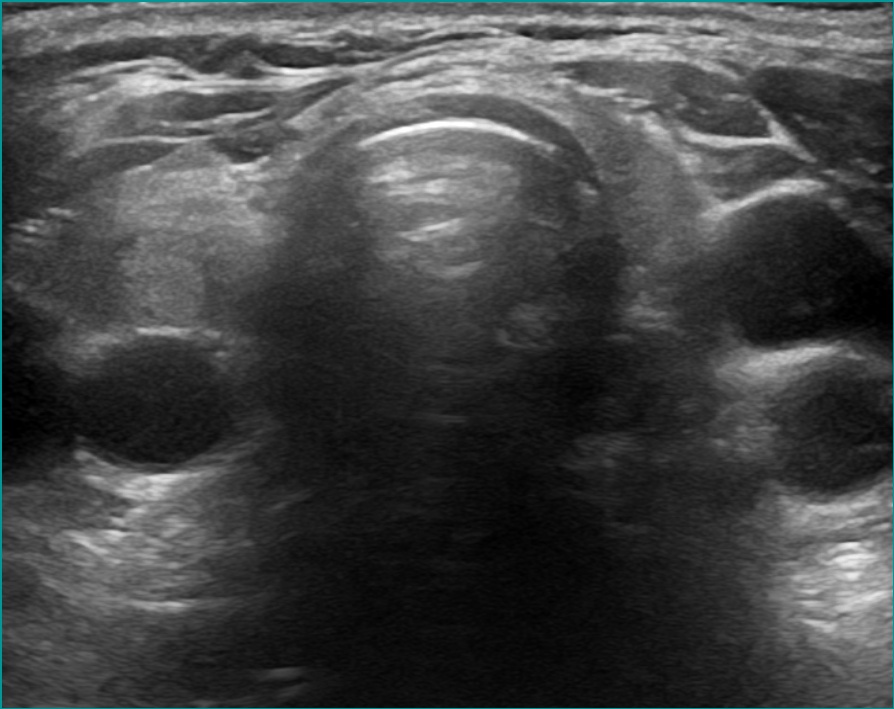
Neck ultrasound for thyroid disease.
Image 1: Grey-scale, transverse.
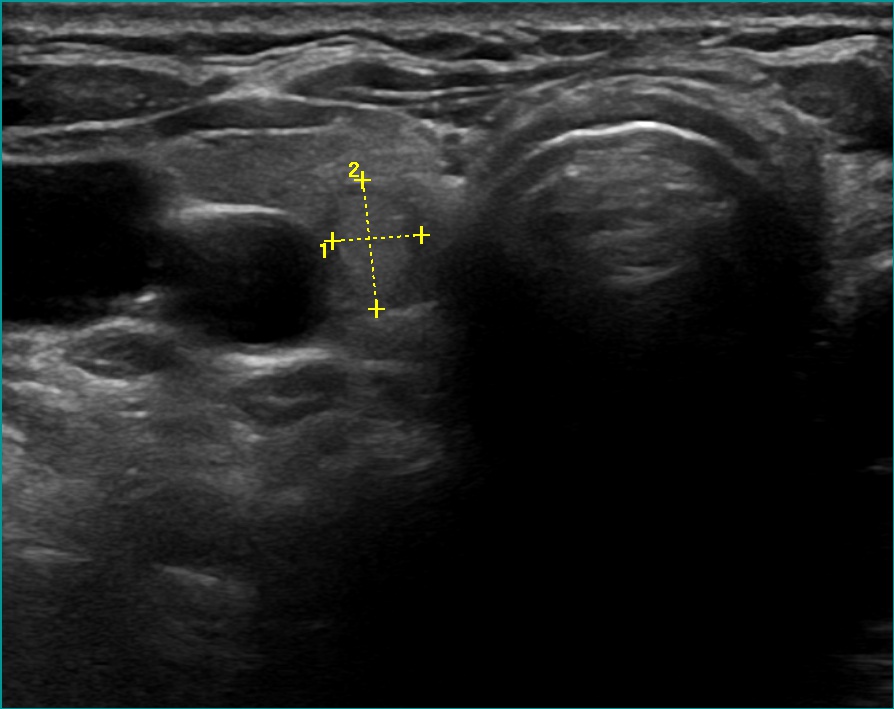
Image 2: Grey-scale, transverse, calipers placed.
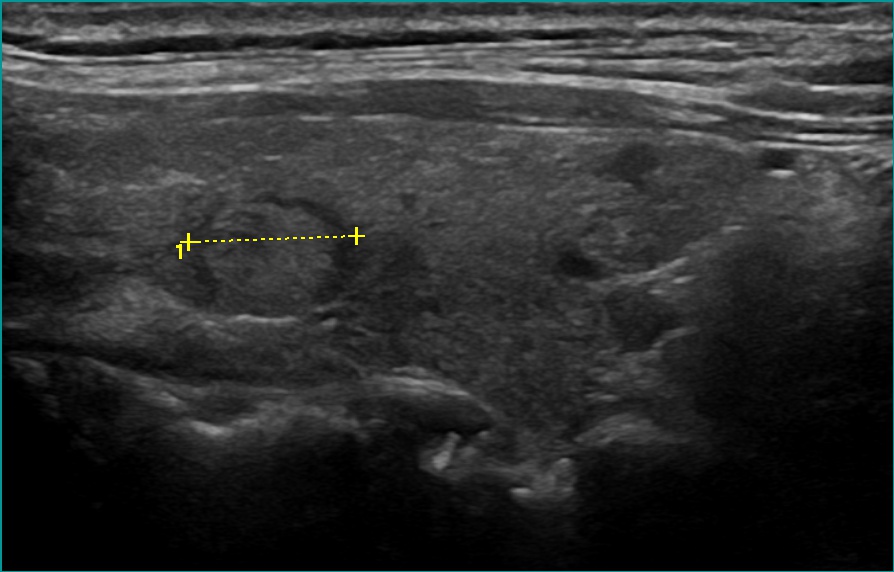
Image 3: Grey-scale, longitudinal, calipers placed.
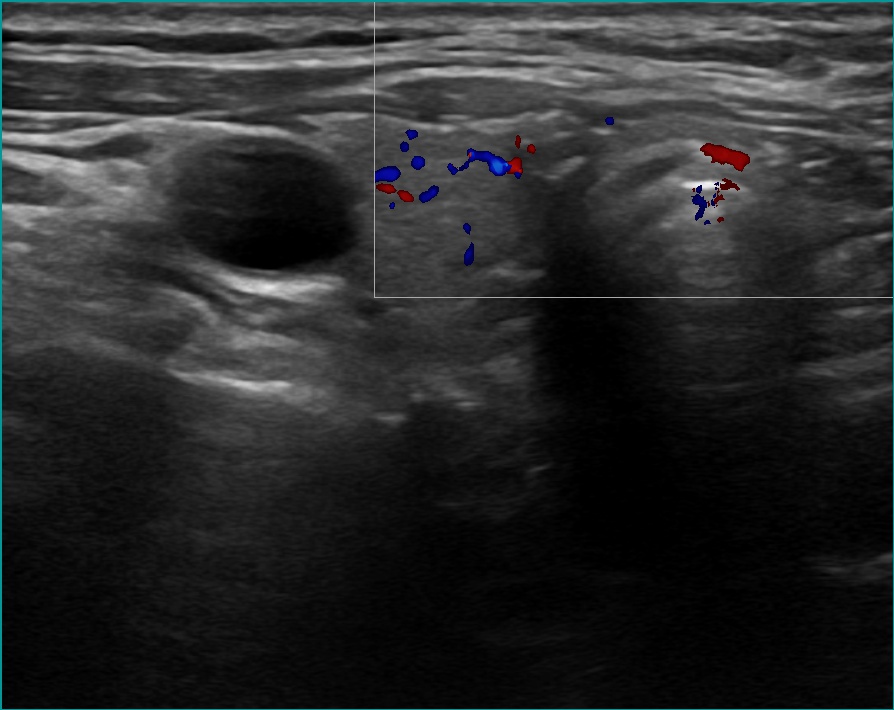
Image 4: Colour flow Doppler, transverse.
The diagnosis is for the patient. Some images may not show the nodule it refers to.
The thyroid tissue removed at surgery was malignant on histology.